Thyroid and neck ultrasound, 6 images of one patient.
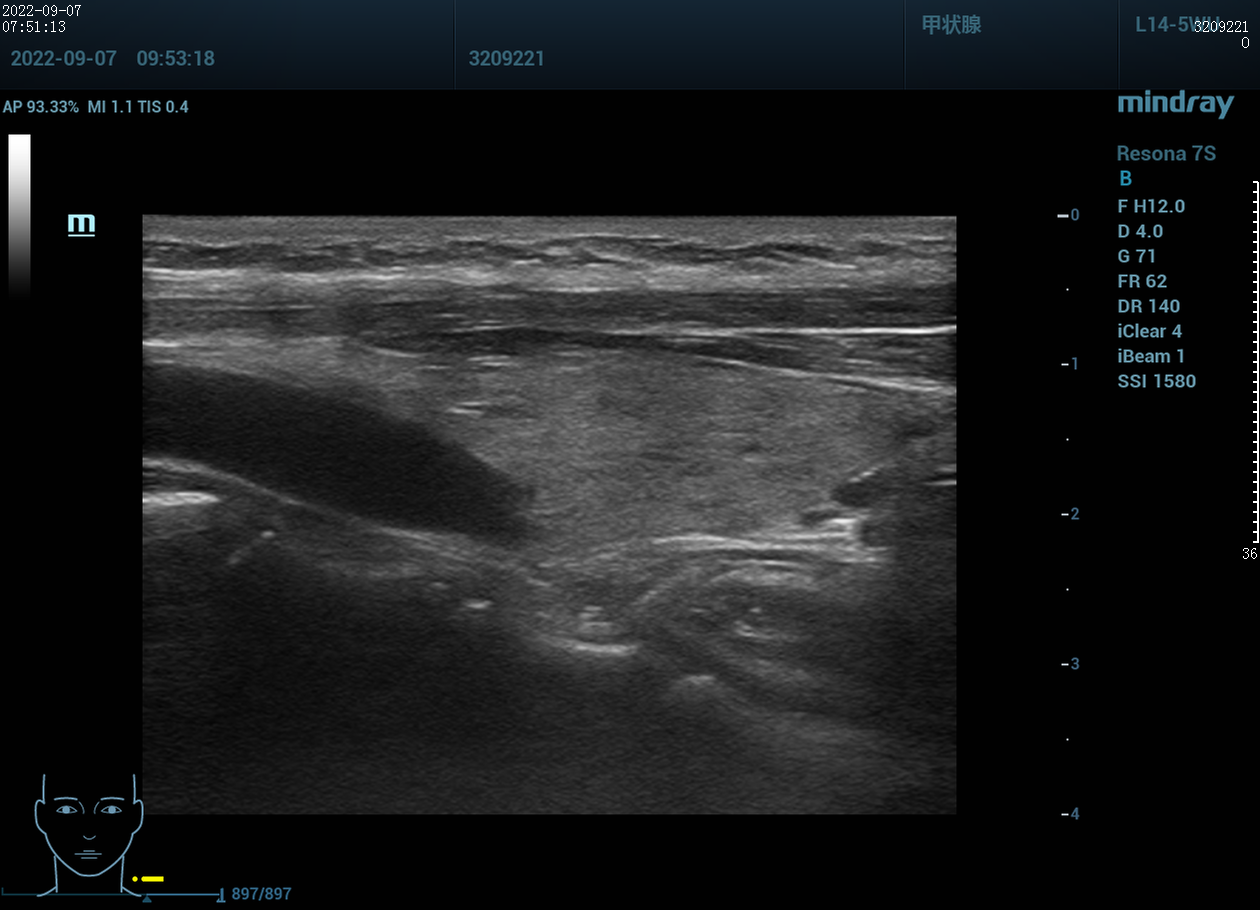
Image 1: Grey-scale.
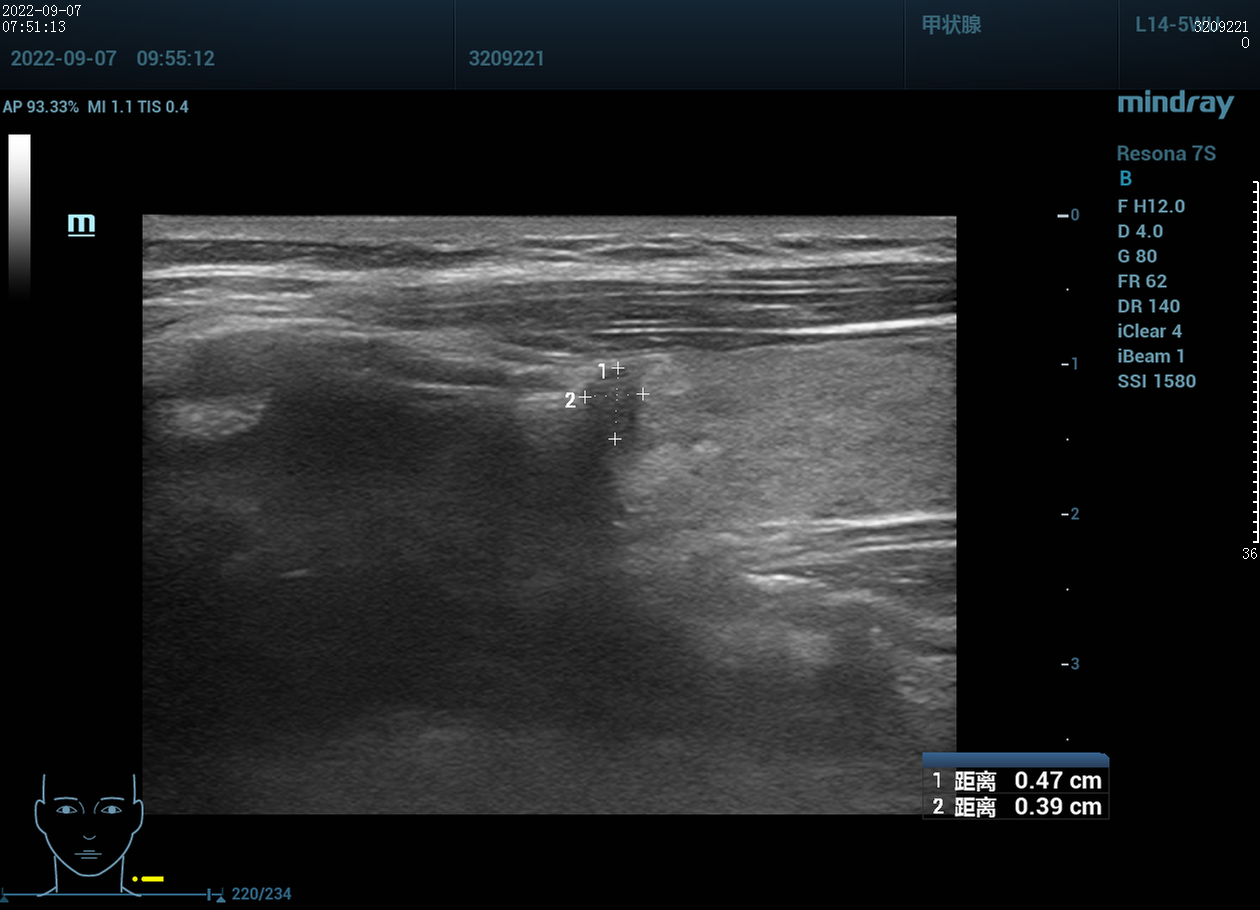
Image 2: Grey-scale, calipers placed.
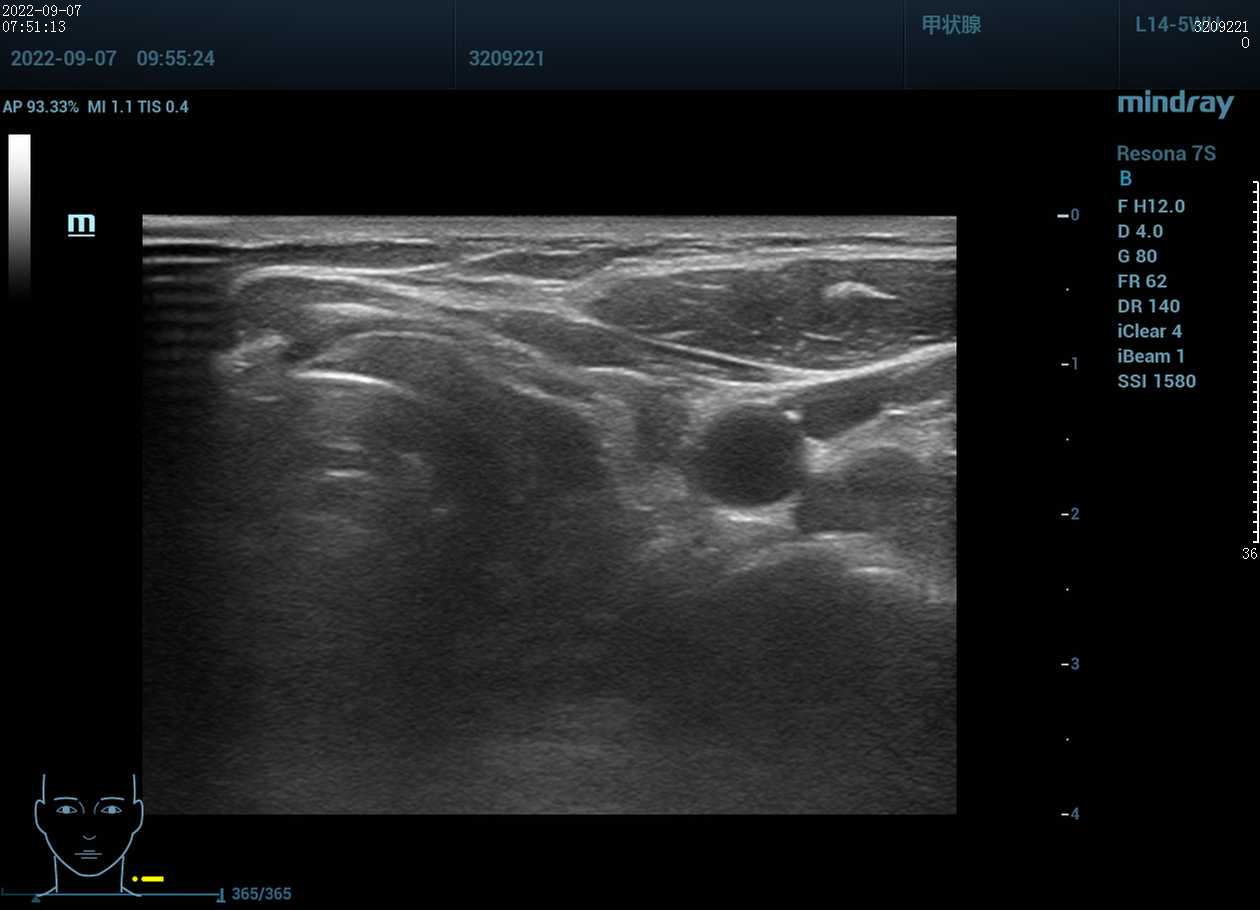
Image 3: Grey-scale, transverse.
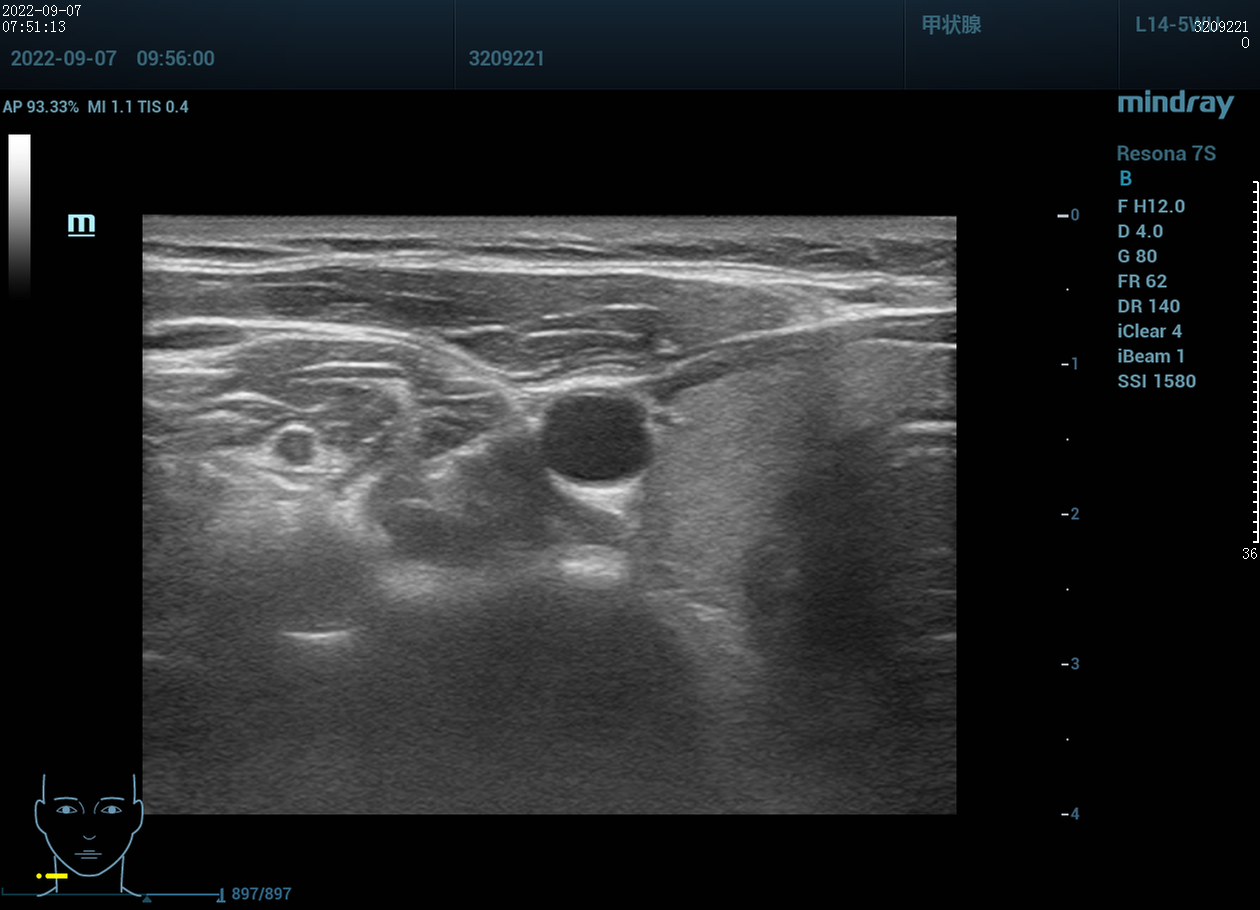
Image 4: Grey-scale, transverse.
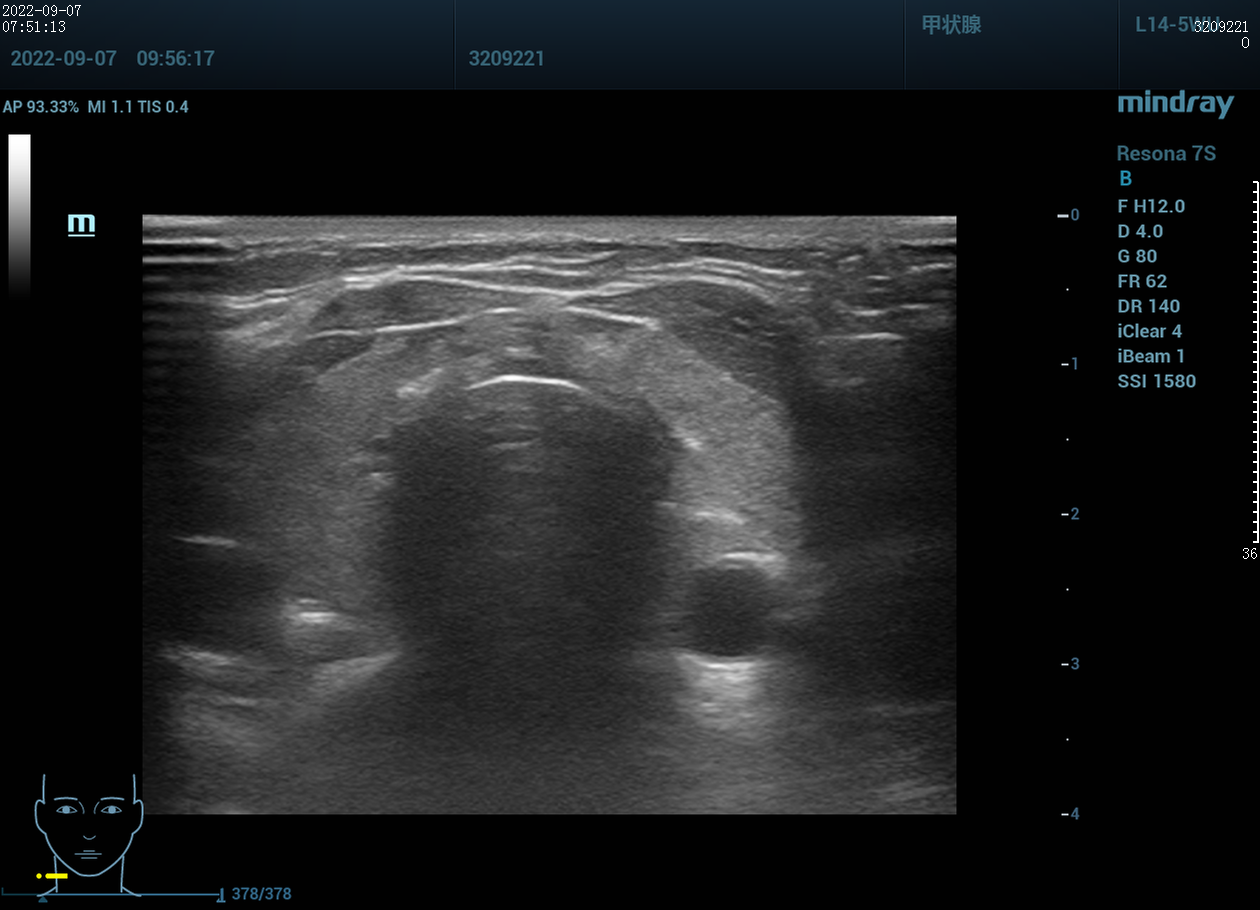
Image 5: Grey-scale, transverse.
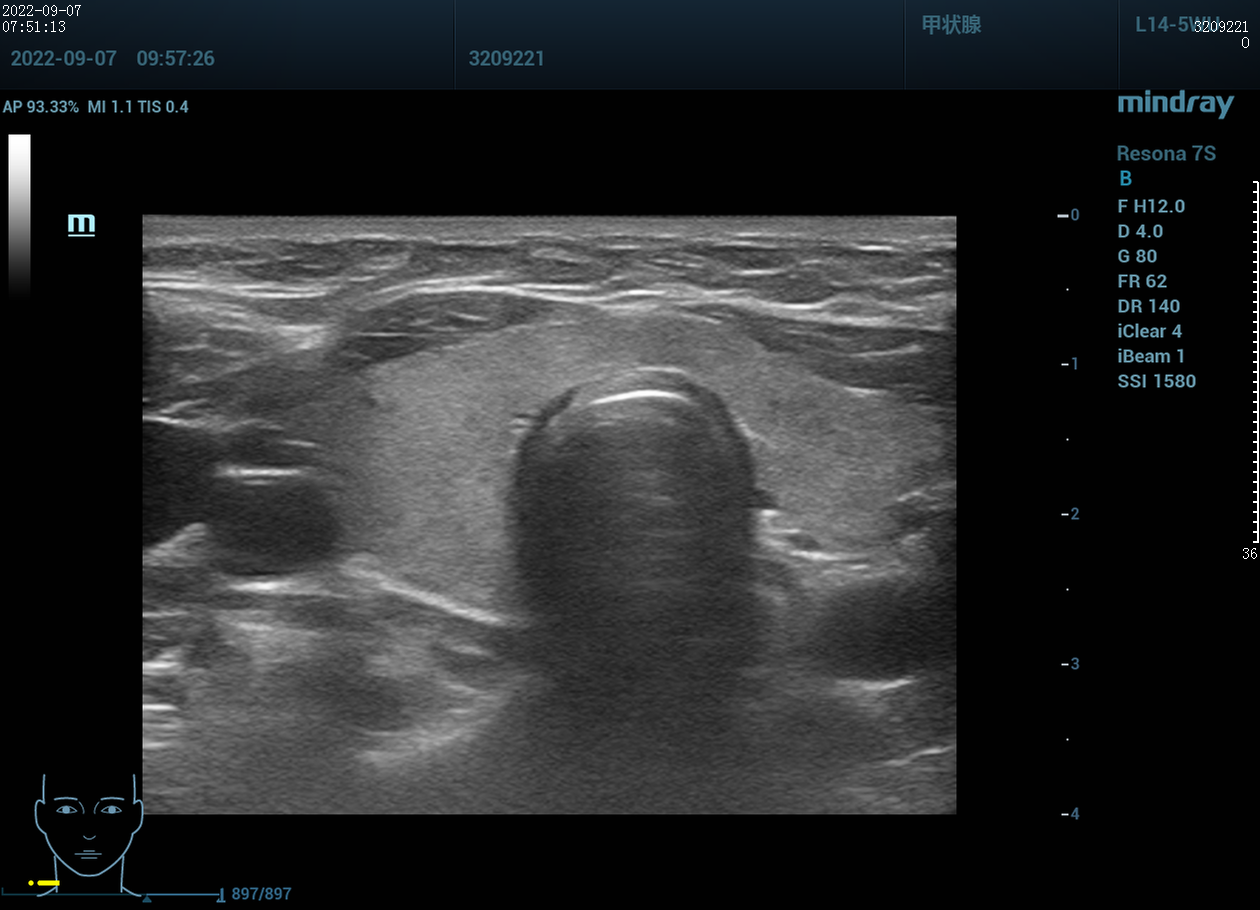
Image 6: Grey-scale, transverse.
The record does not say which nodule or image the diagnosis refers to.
Surgical histology: malignant.